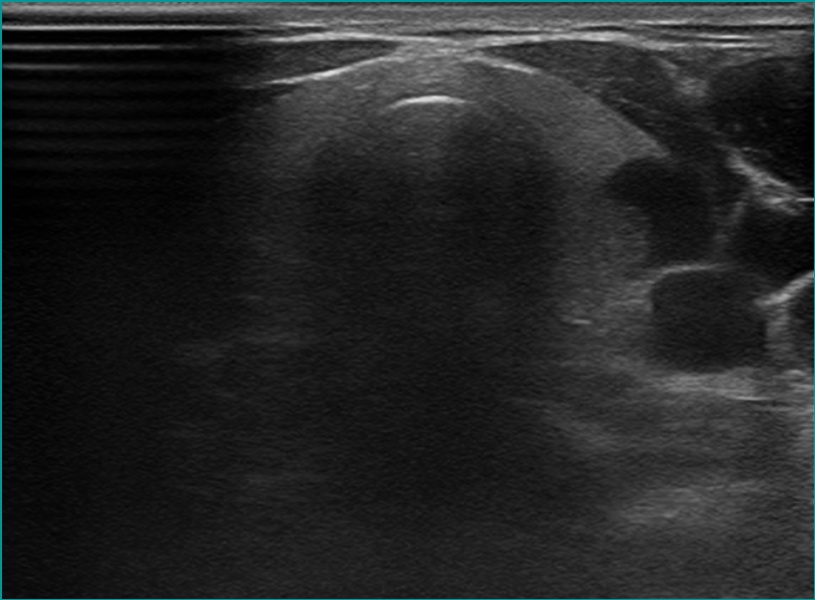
Ultrasound of the thyroid and neck.
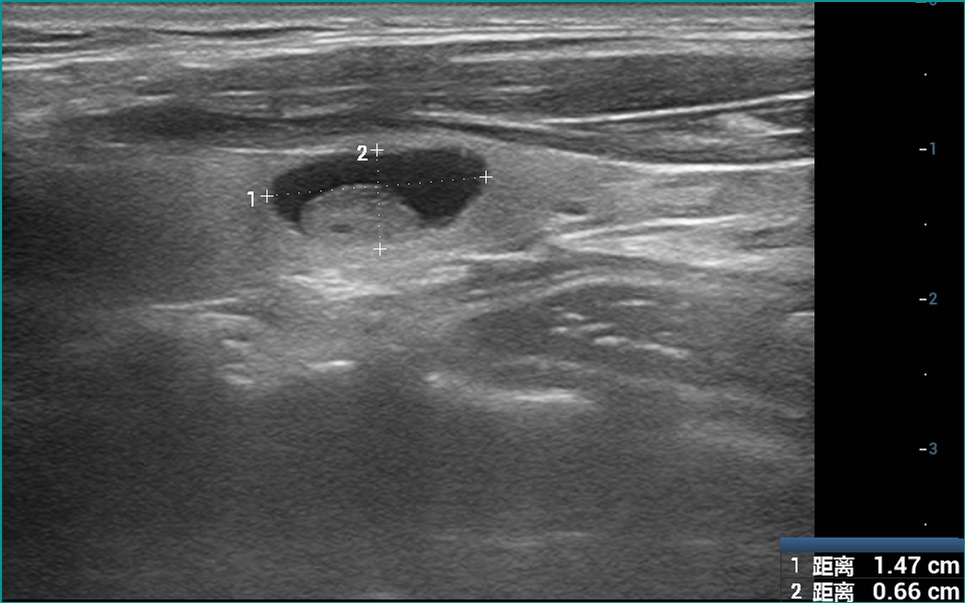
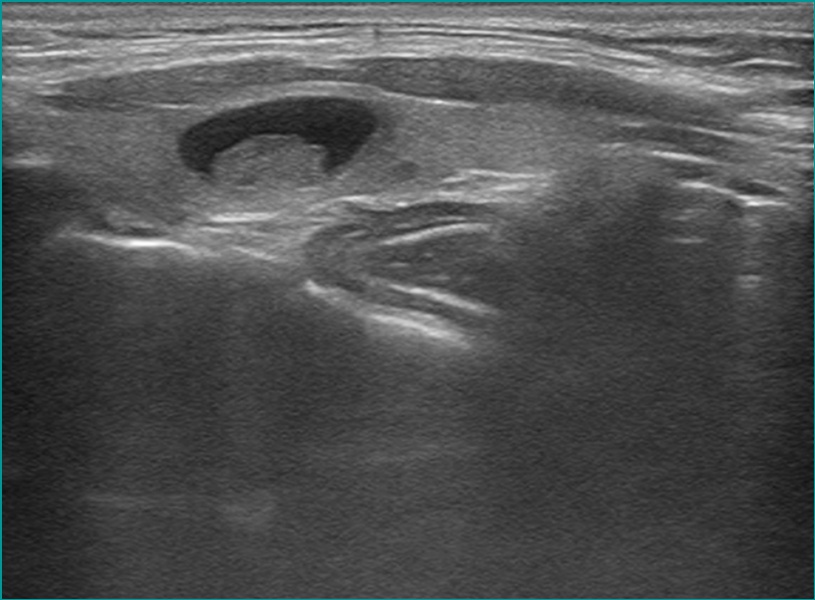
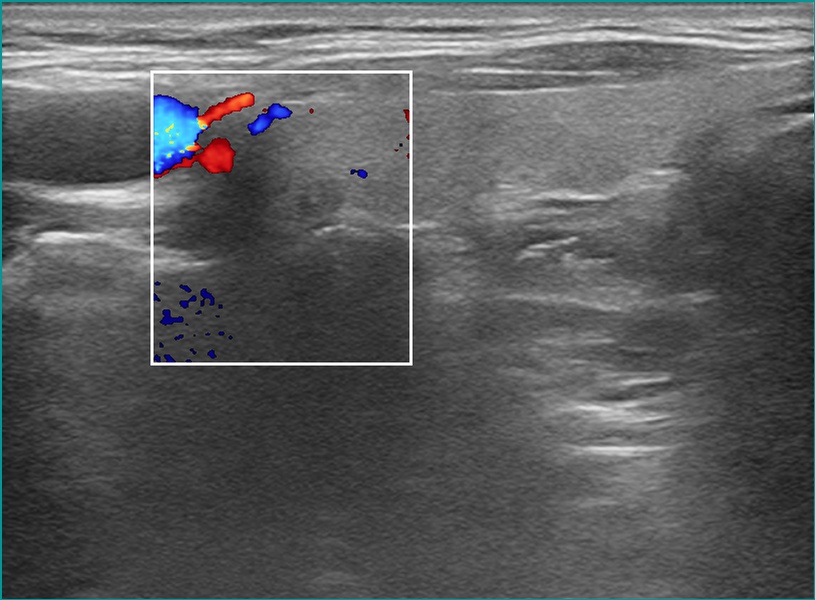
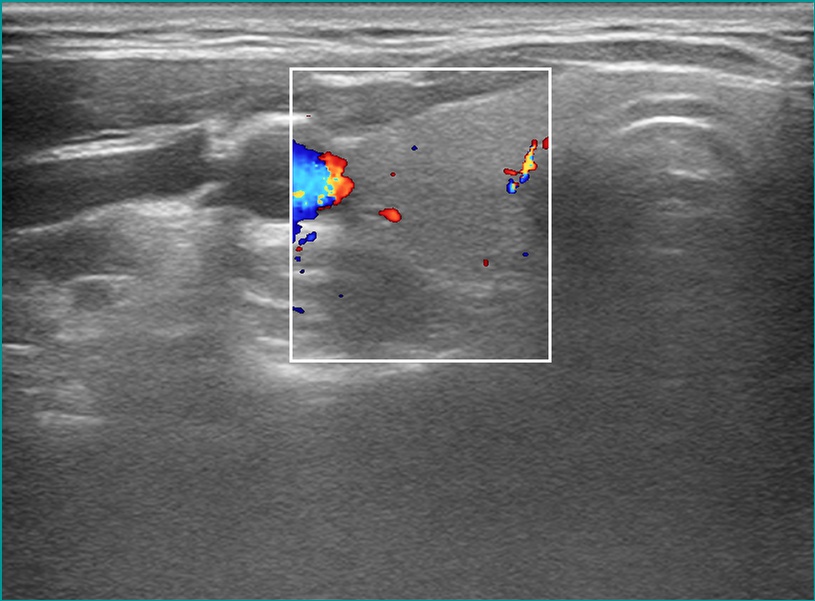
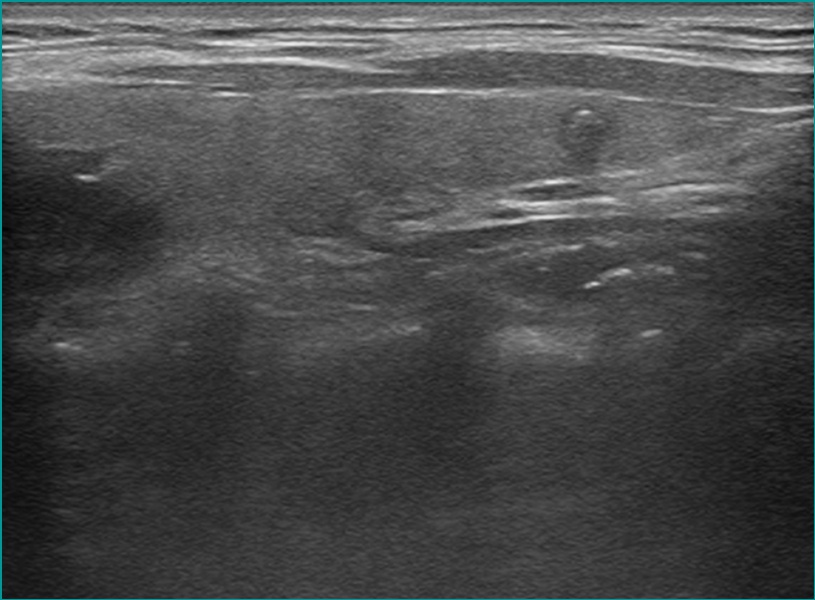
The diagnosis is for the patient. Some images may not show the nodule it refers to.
{"images": [{"image": 1, "mode": "B-mode", "plane": "transverse", "calipers": false}, {"image": 2, "mode": "B-mode", "plane": null, "calipers": true}, {"image": 3, "mode": "B-mode", "plane": null, "calipers": false}, {"image": 4, "mode": "colour Doppler", "plane": null, "calipers": false}, {"image": 5, "mode": "colour Doppler", "plane": null, "calipers": false}, {"image": 6, "mode": "B-mode", "plane": null, "calipers": false}], "surgical_pathology": "malignant"}